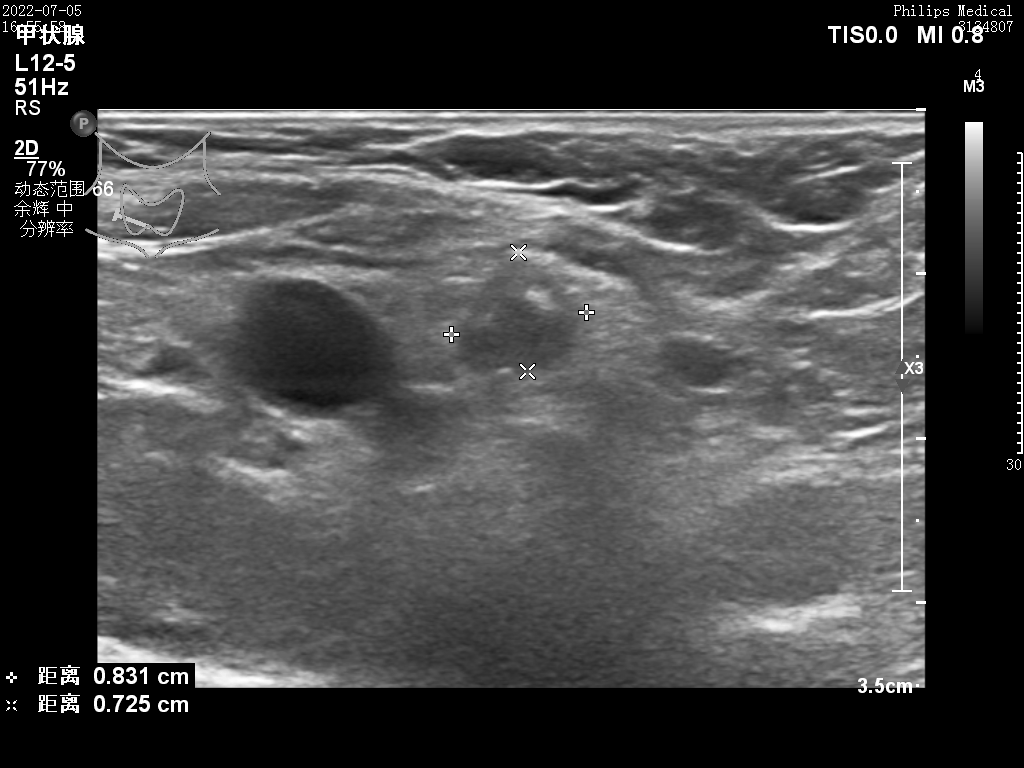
Thyroid and neck sonography.
Image 1: Grey-scale, with calipers.
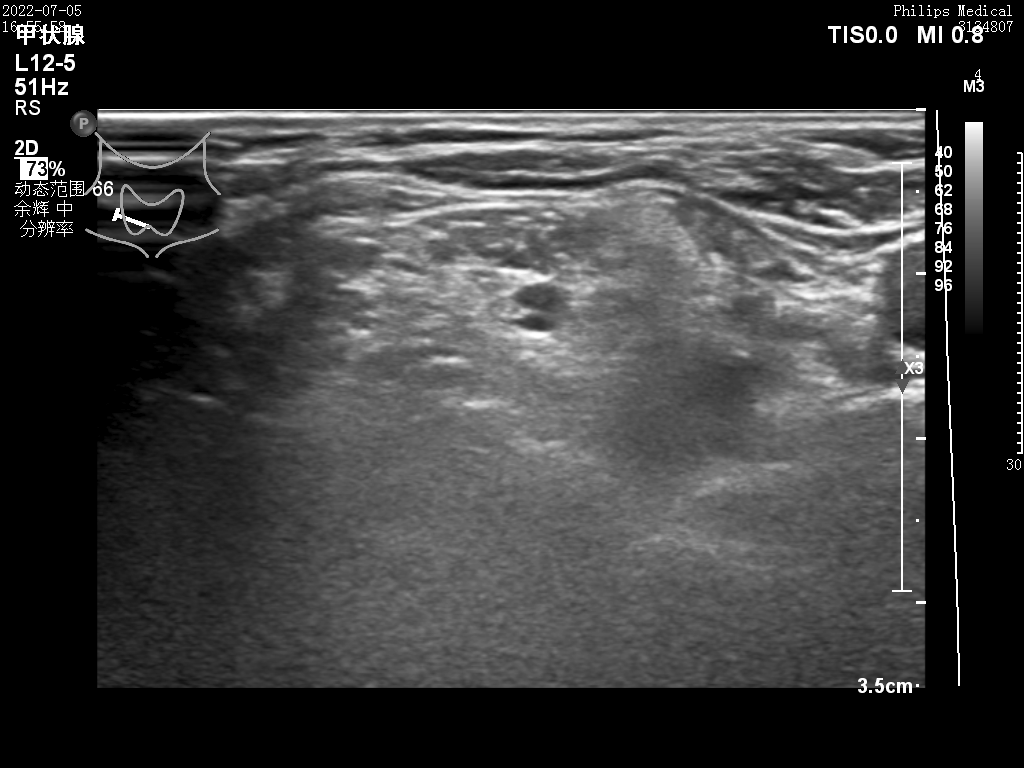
Image 2: Grey-scale.
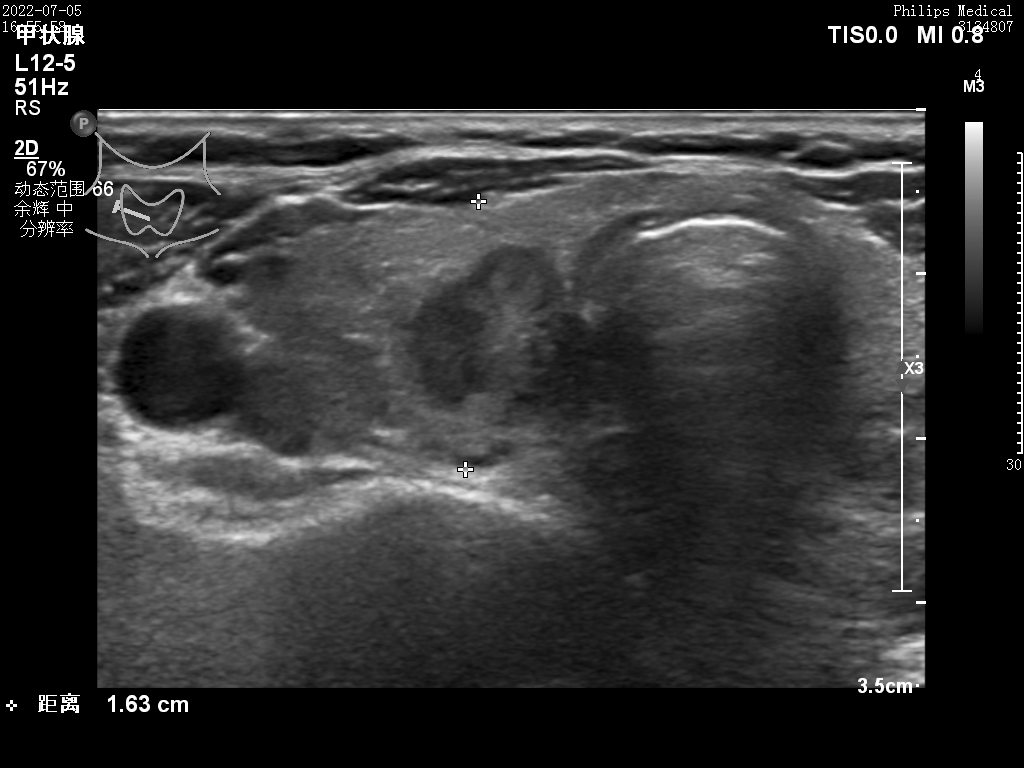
Image 3: Grey-scale, transverse, with calipers.
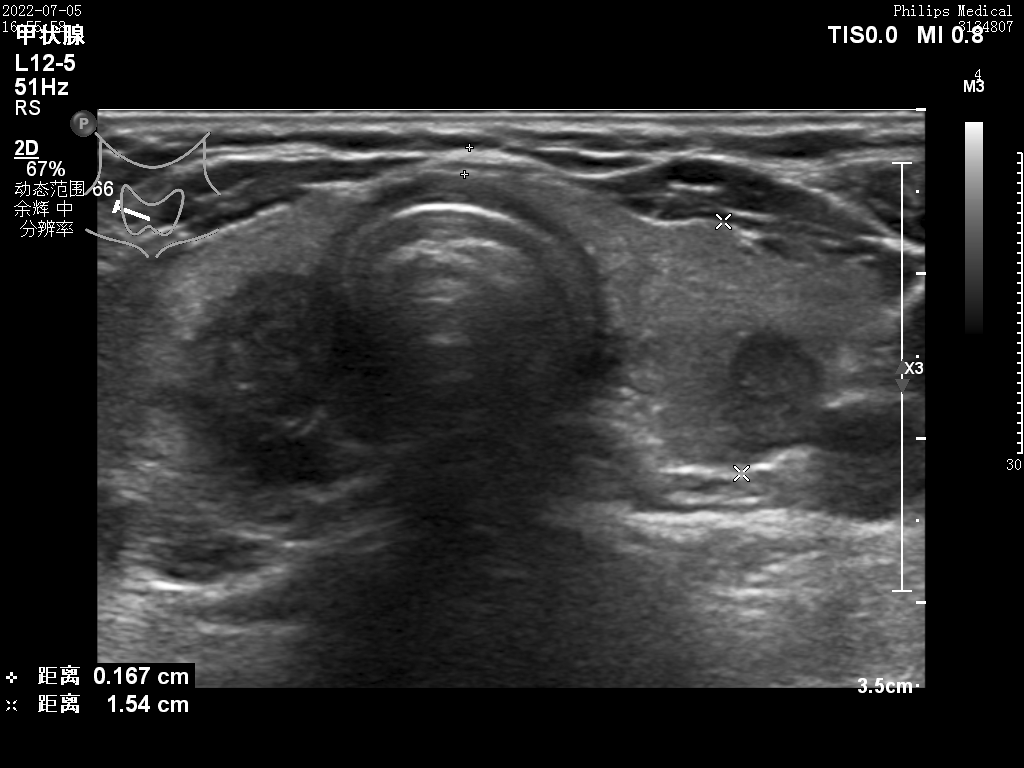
Image 4: Grey-scale, transverse, with calipers.
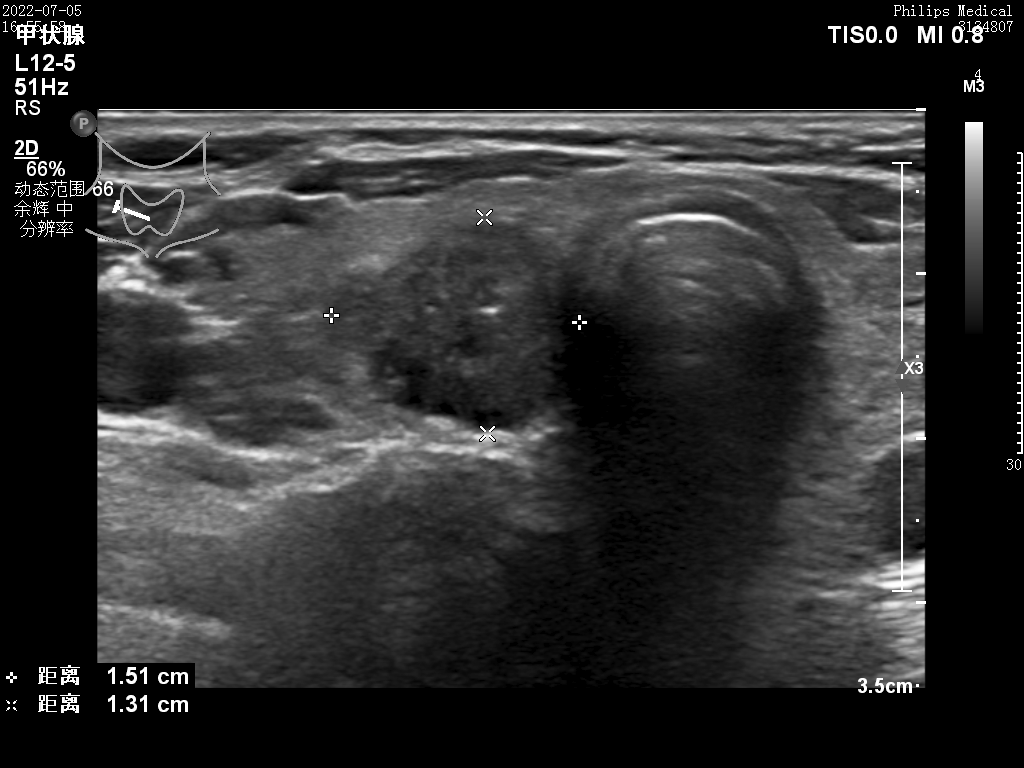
Image 5: Grey-scale, transverse, with calipers.
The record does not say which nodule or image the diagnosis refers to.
The patient had thyroid surgery, and histology showed a malignant tumour.